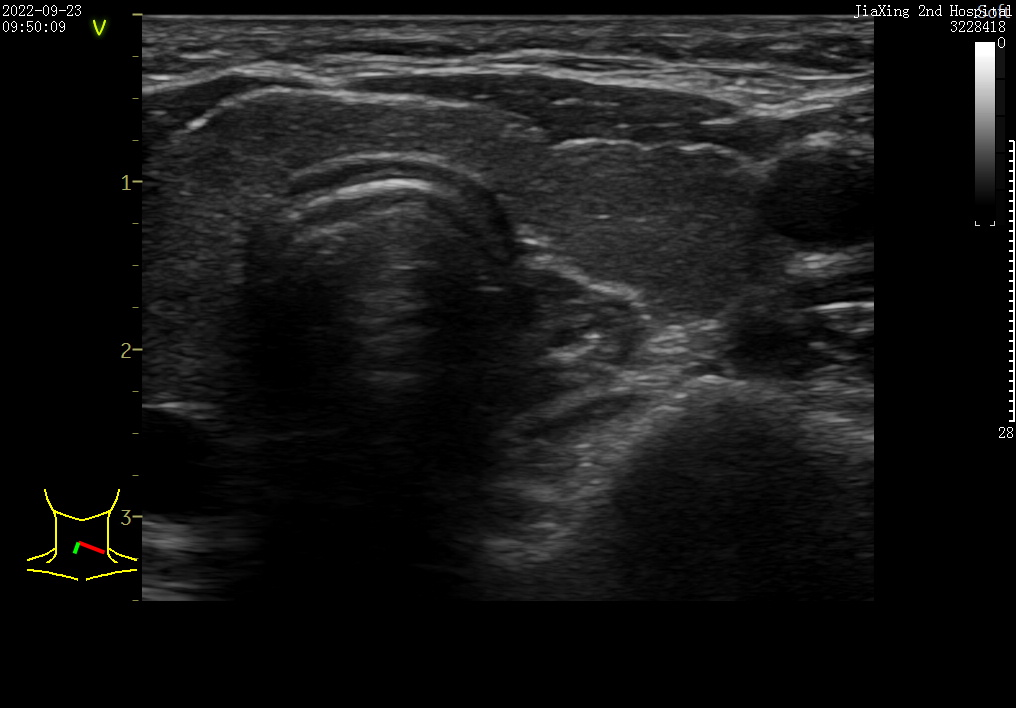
Thyroid and neck sonography.
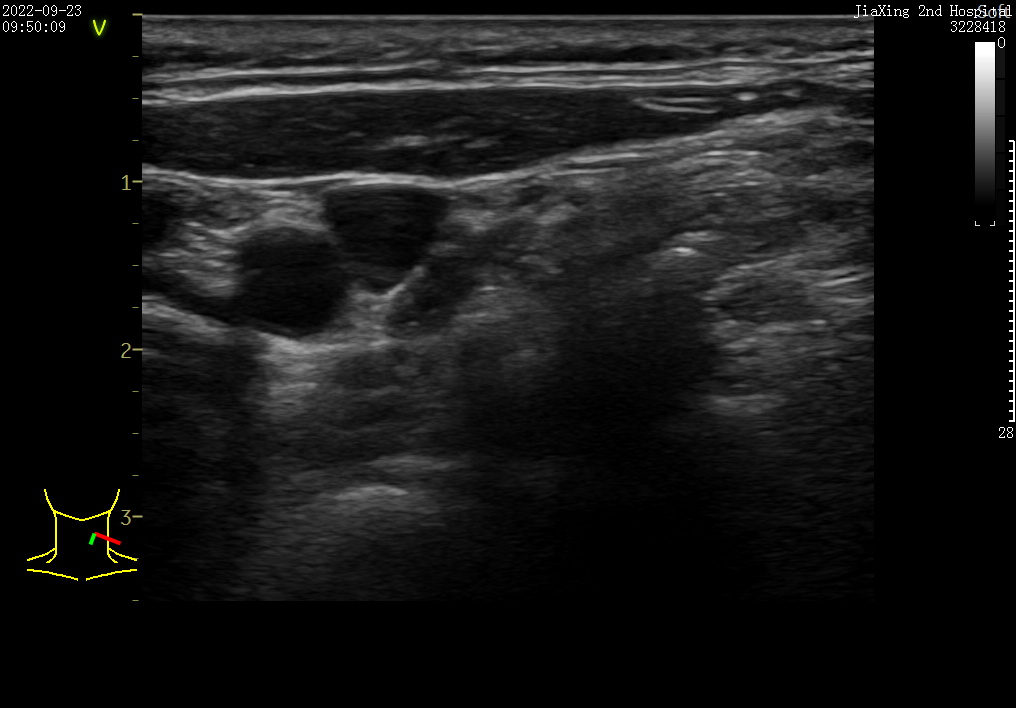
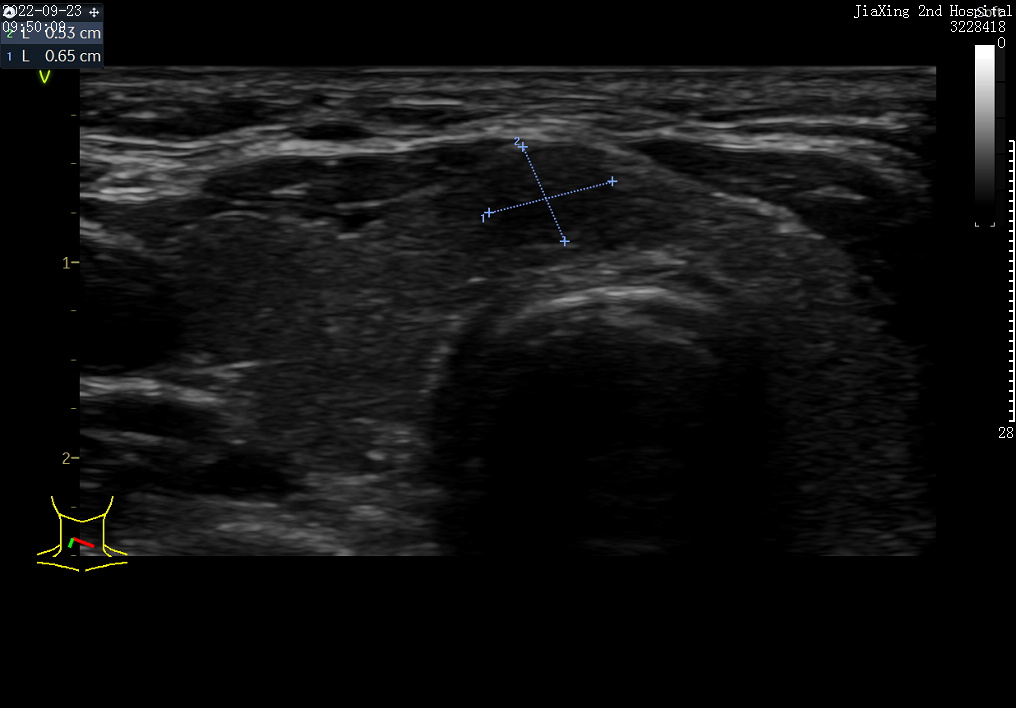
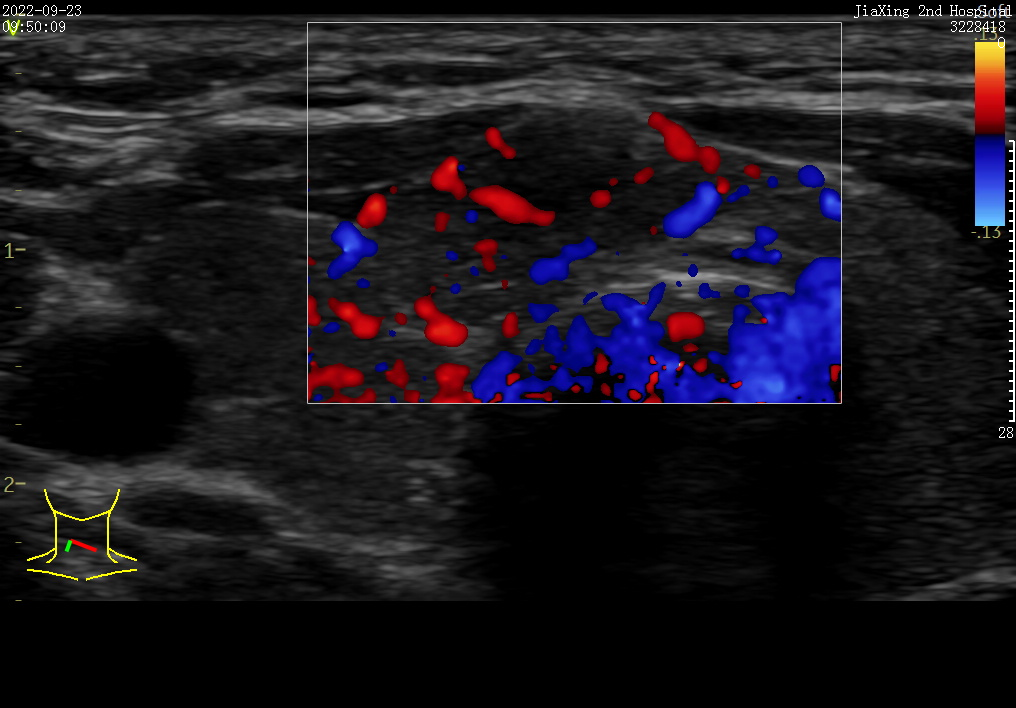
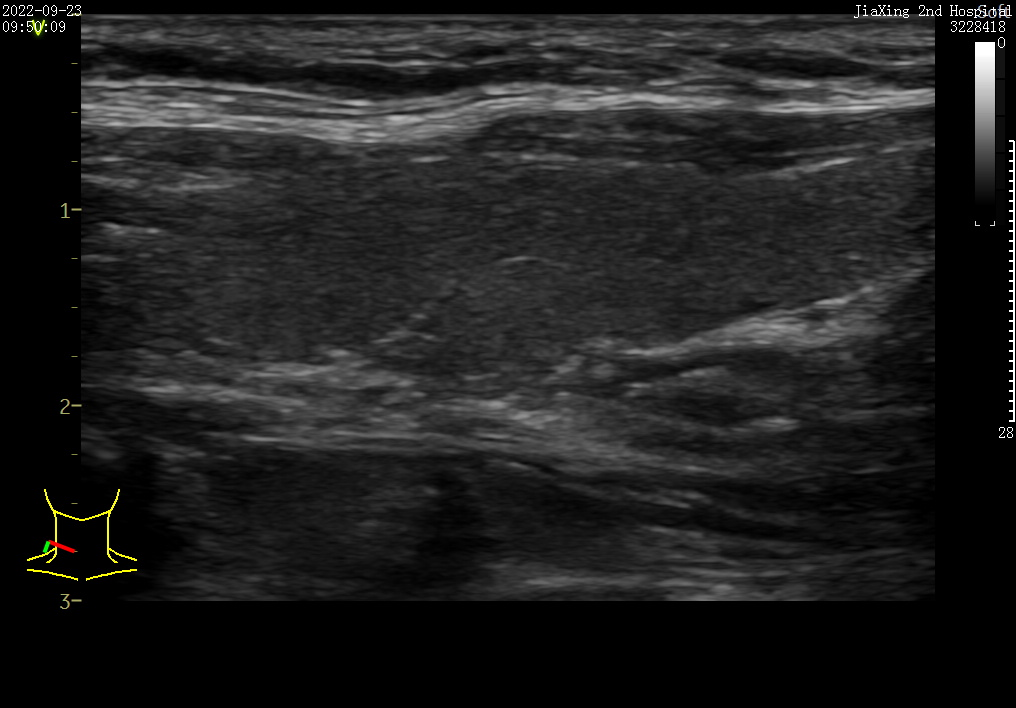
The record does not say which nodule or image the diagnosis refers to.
{"images": [{"image": 1, "mode": "B-mode", "plane": "transverse", "calipers": false}, {"image": 2, "mode": "B-mode", "plane": "transverse", "calipers": false}, {"image": 3, "mode": "B-mode", "plane": "transverse", "calipers": true}, {"image": 4, "mode": "colour Doppler", "plane": "transverse", "calipers": false}, {"image": 5, "mode": "B-mode", "plane": null, "calipers": false}], "surgical_pathology": "malignant"}